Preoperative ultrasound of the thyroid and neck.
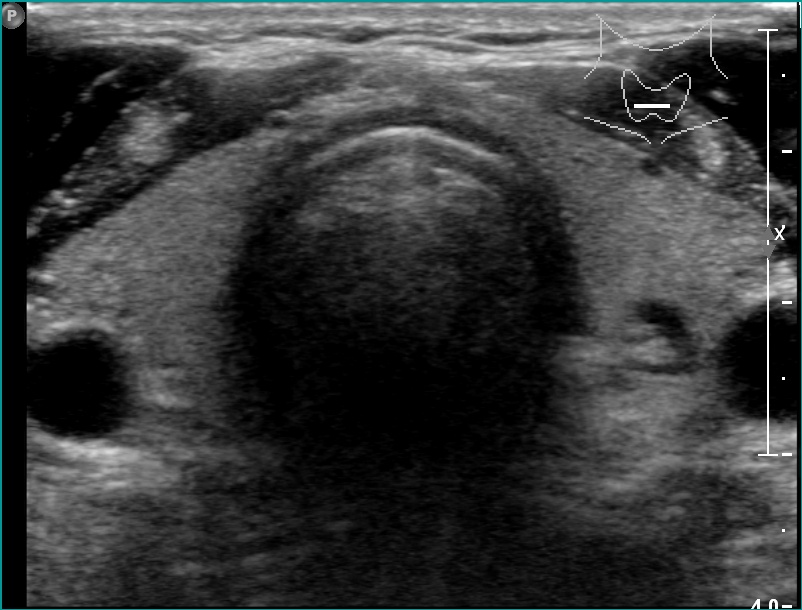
Image 1: Grey-scale, transverse.
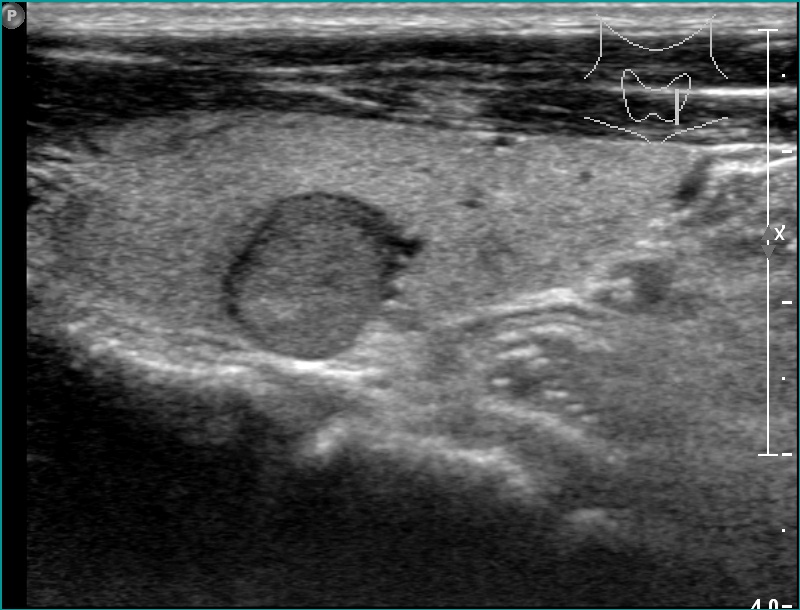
Image 2: Grey-scale, longitudinal.
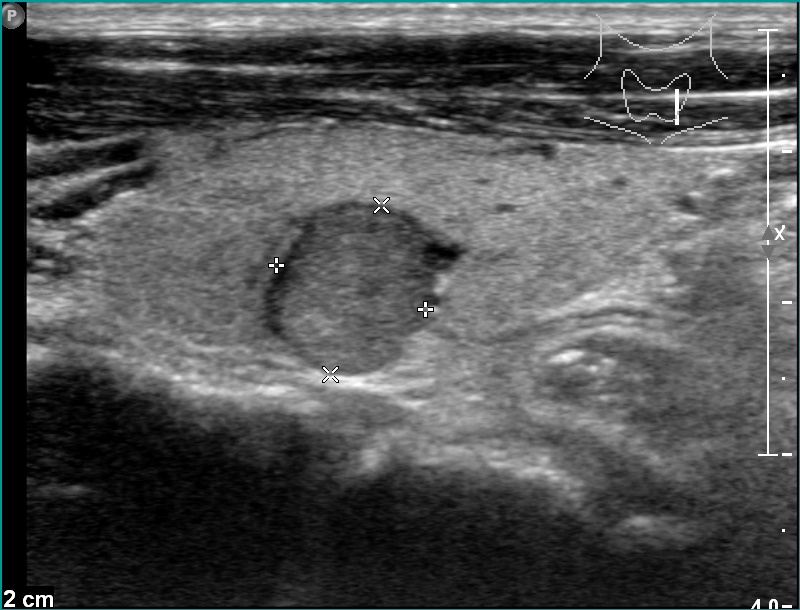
Image 3: Grey-scale, longitudinal, calipers placed.
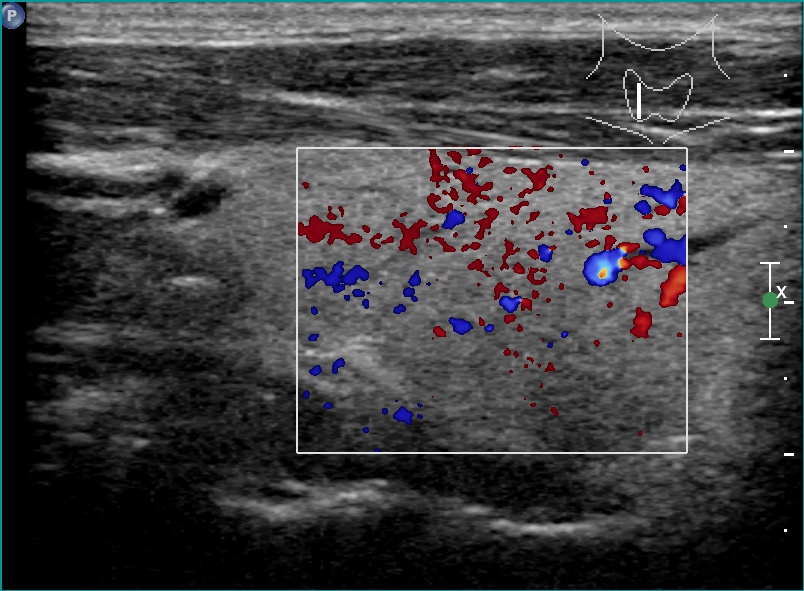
Image 4: Colour Doppler, longitudinal.
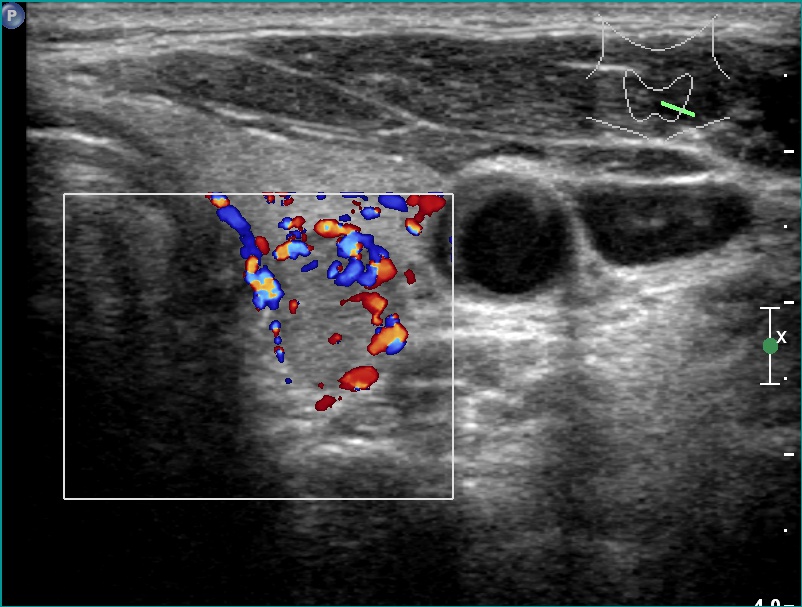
Image 5: Colour Doppler.
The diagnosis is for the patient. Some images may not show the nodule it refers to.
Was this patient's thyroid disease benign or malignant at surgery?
Malignant.